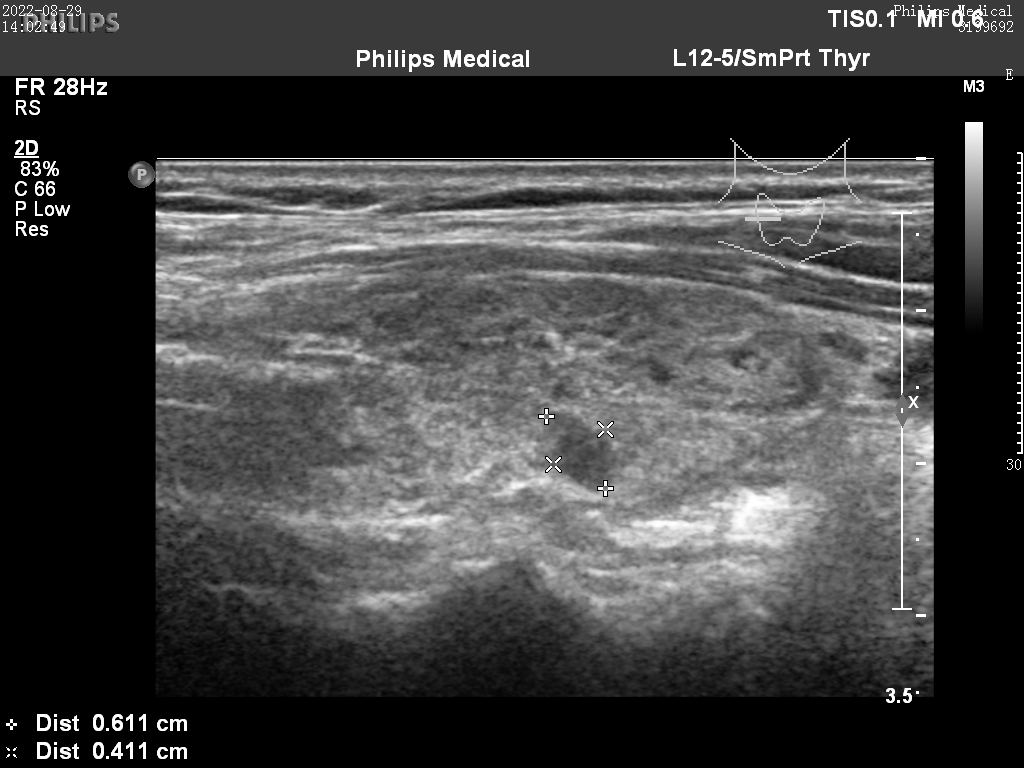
Thyroid sonography.
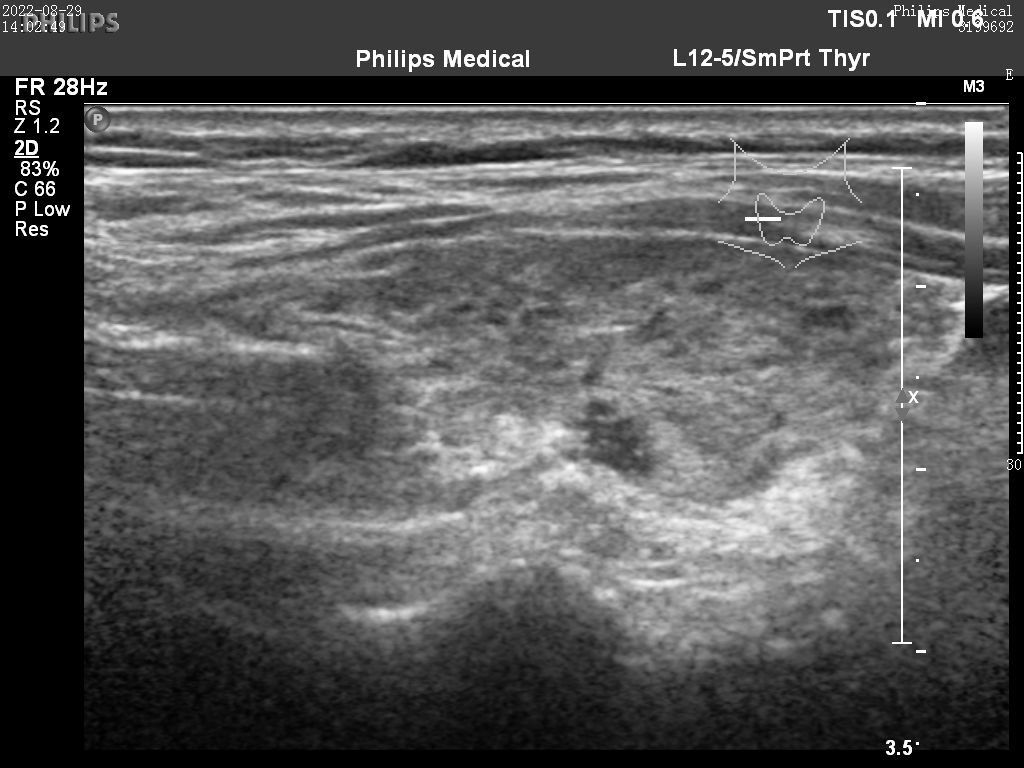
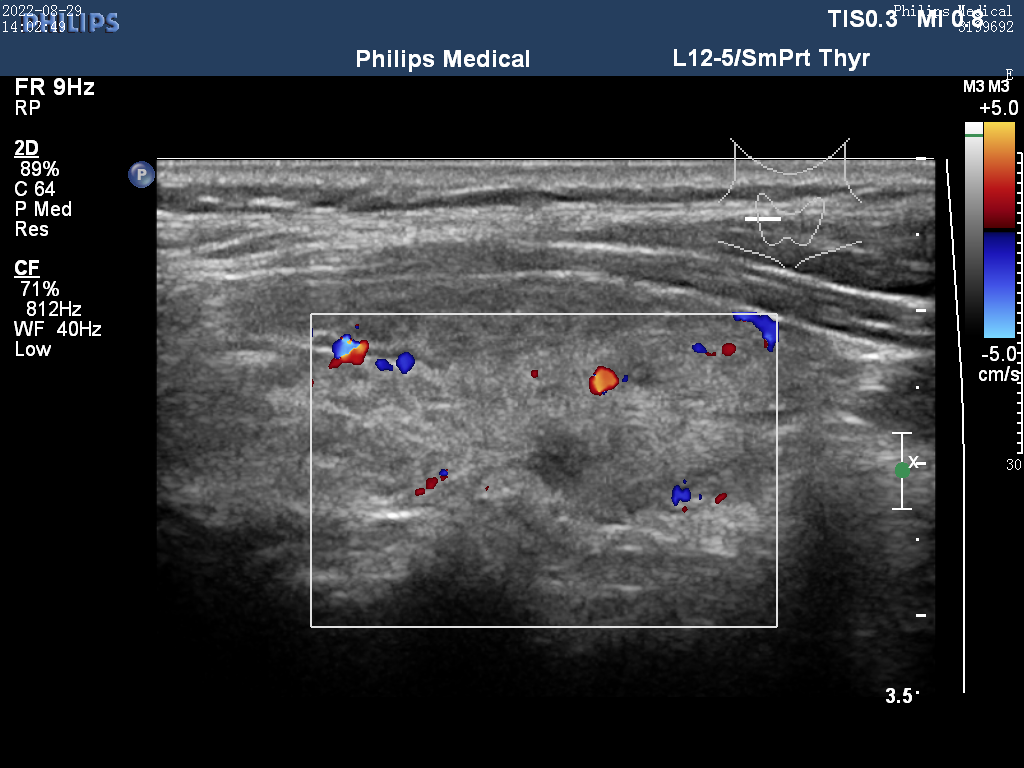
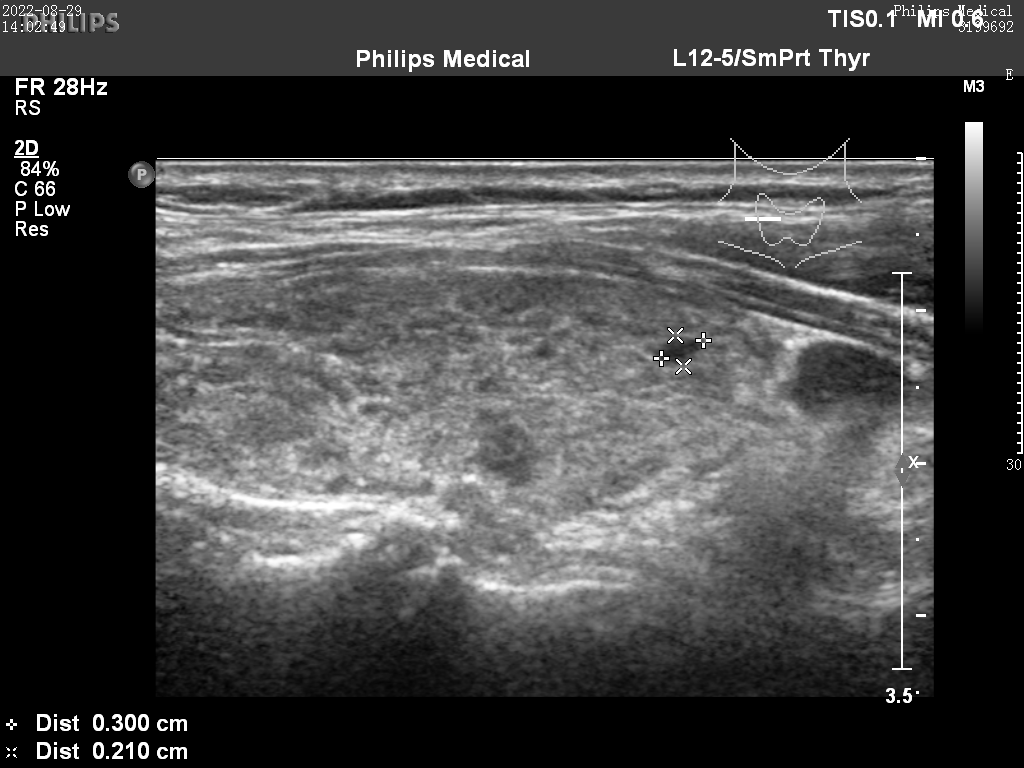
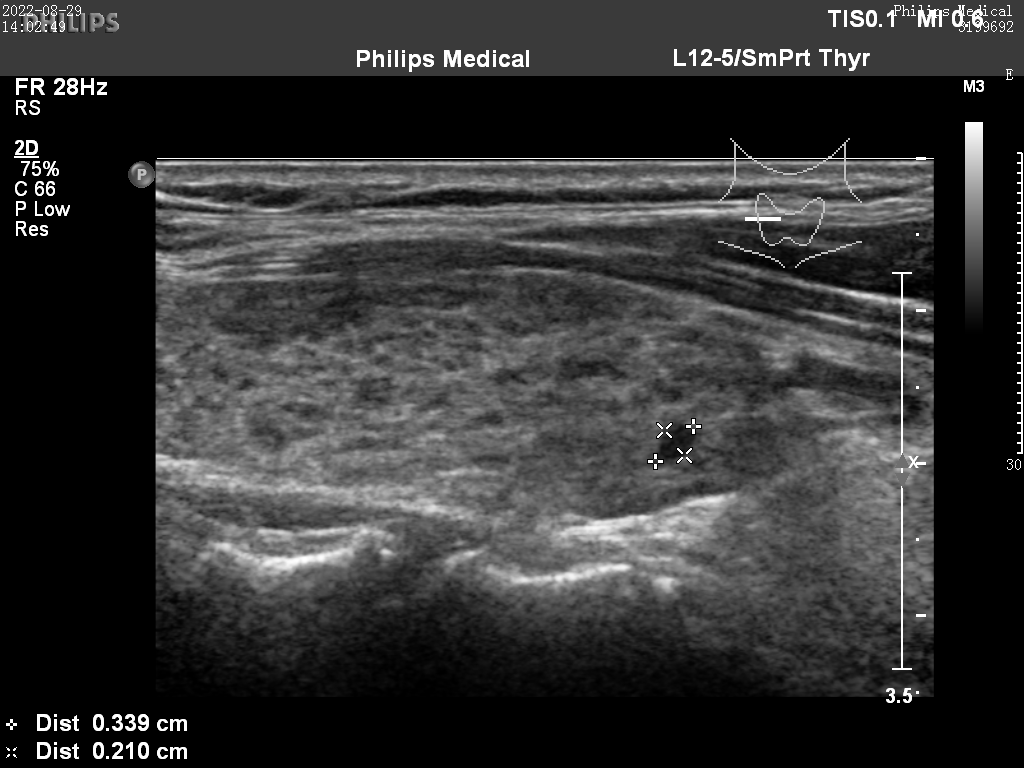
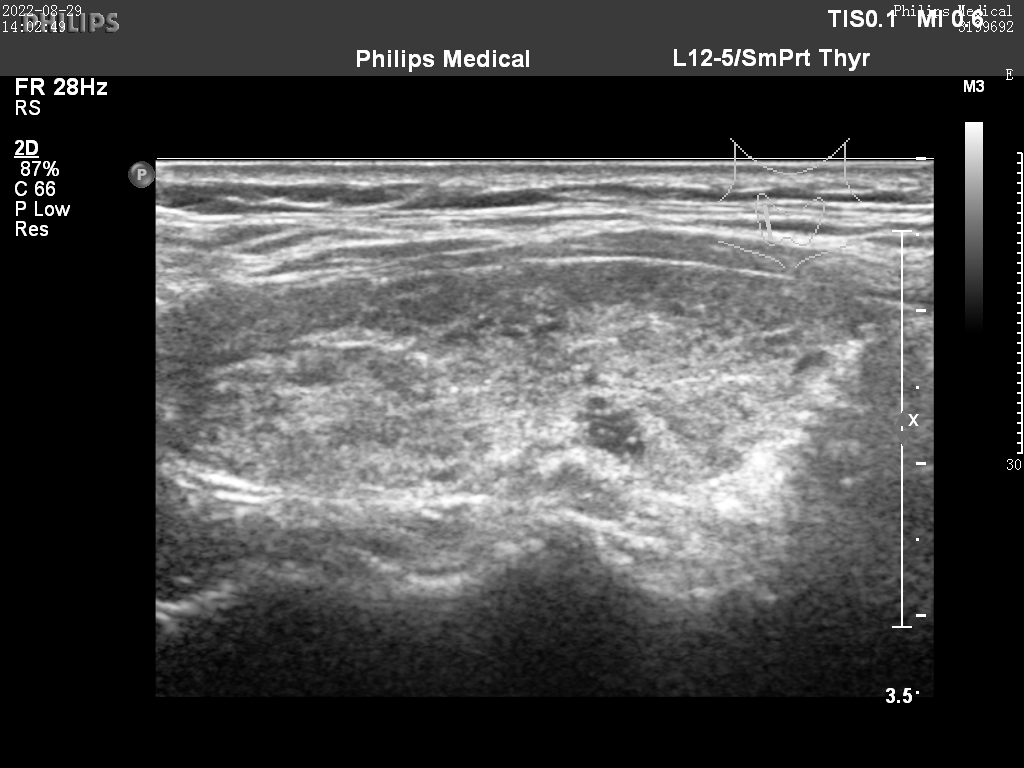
Grey-scale: images 1, 2, 4, 5 and 6. Colour Doppler: image 3. Transverse: images 2 and 4. Calipers on images 1, 4 and 5.
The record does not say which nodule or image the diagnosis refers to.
Pathology after thyroid surgery: malignant.